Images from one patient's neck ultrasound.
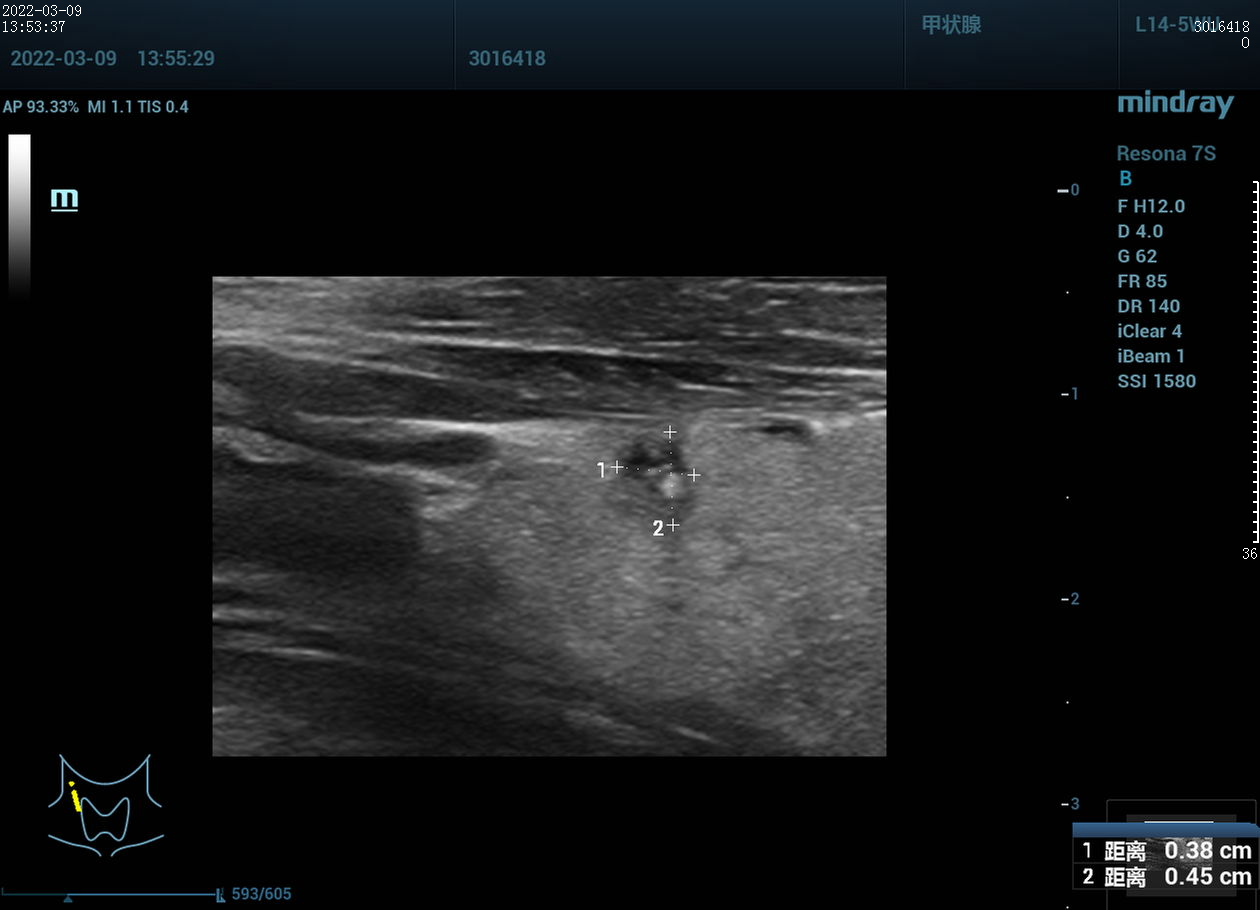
Image 1: B-mode, longitudinal, with calipers.
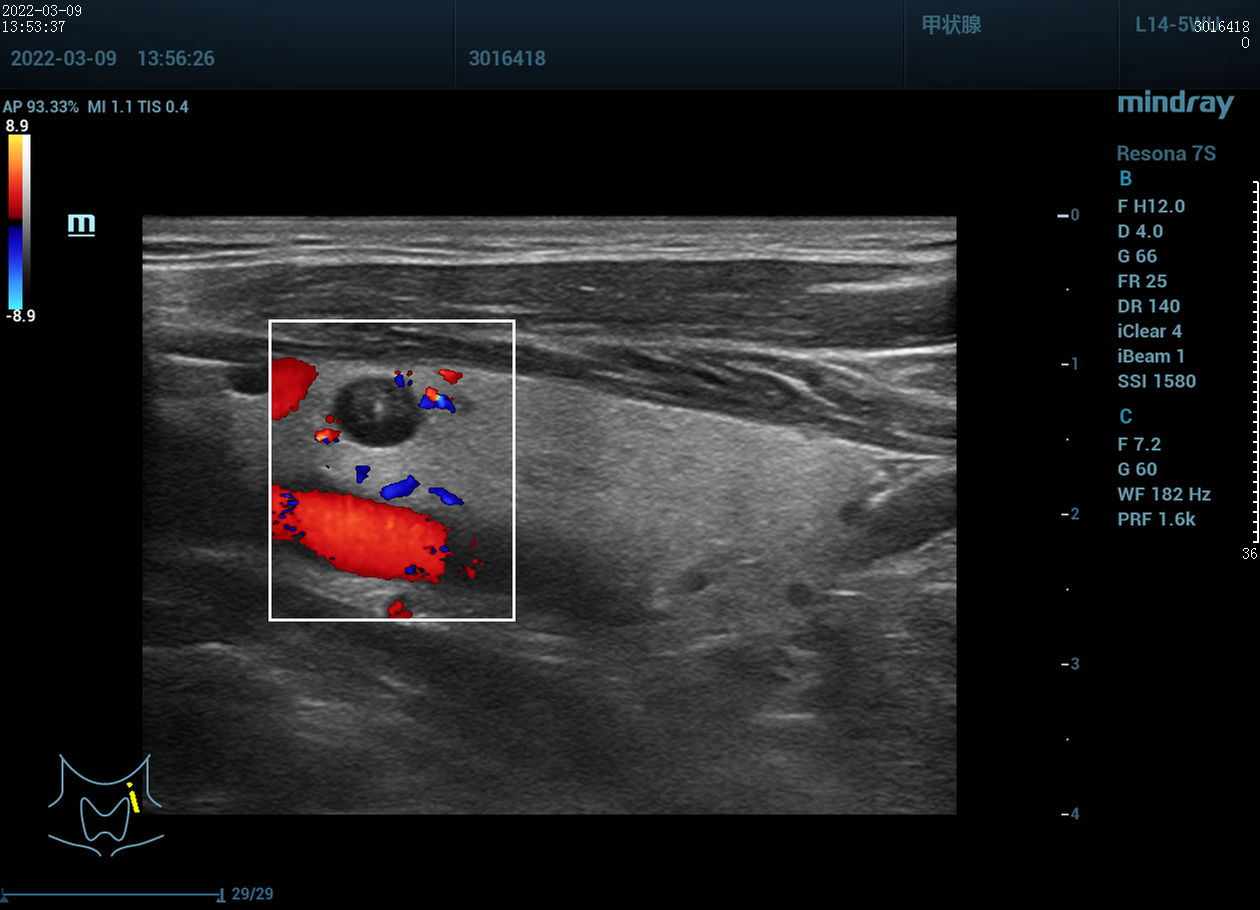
Image 2: Colour Doppler.
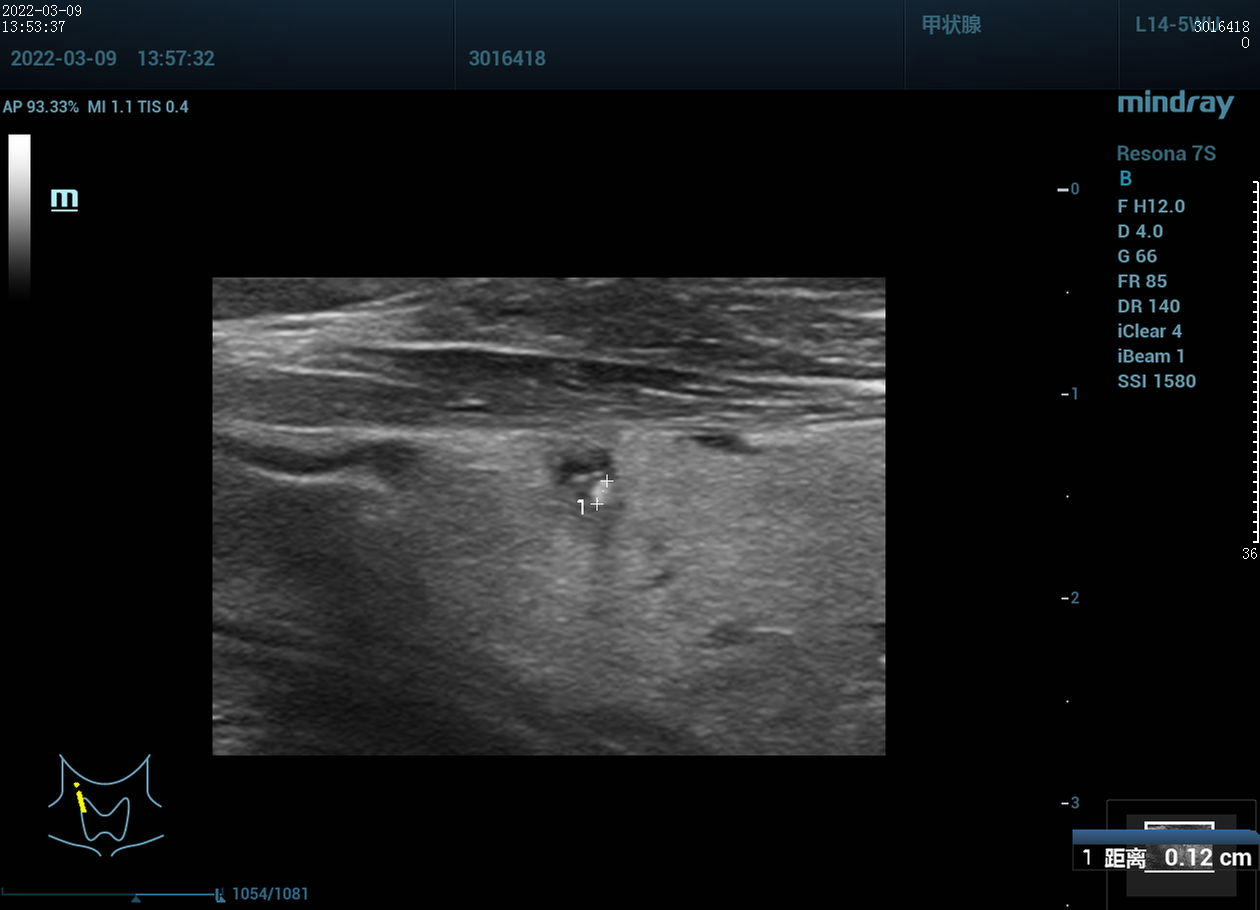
Image 3: B-mode, longitudinal, with calipers.
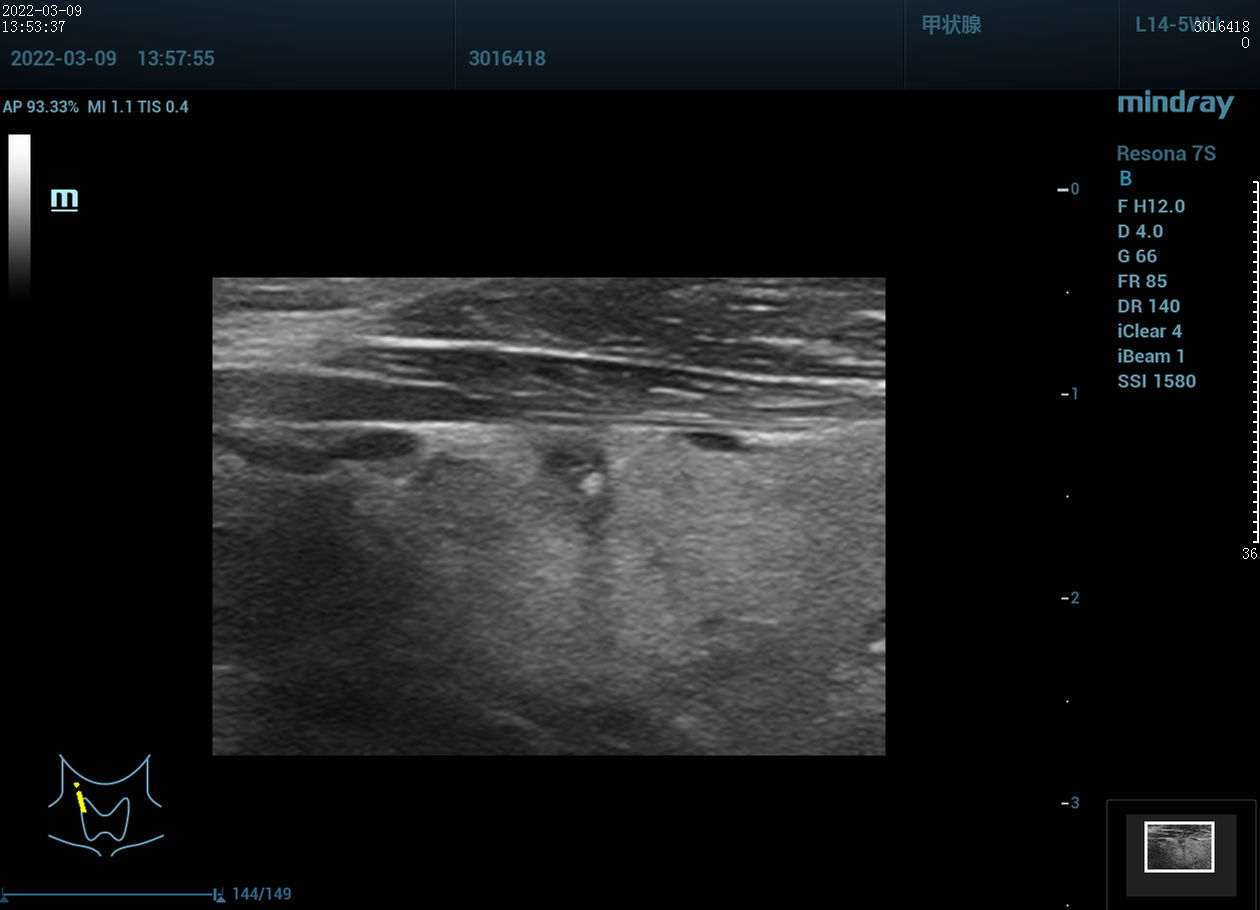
Image 4: B-mode, longitudinal.
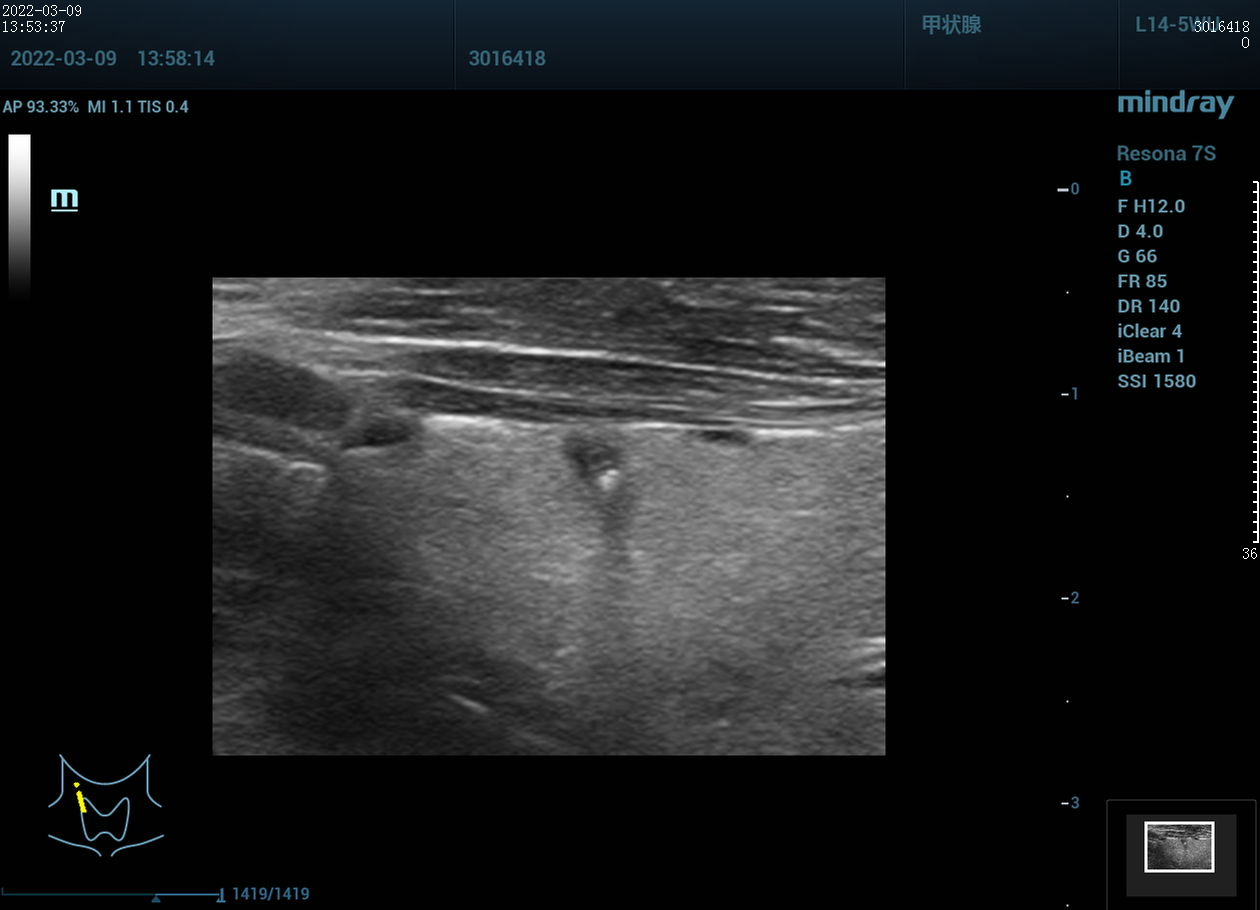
Image 5: B-mode, longitudinal.
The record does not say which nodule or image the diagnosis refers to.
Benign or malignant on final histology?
Surgical histology: benign.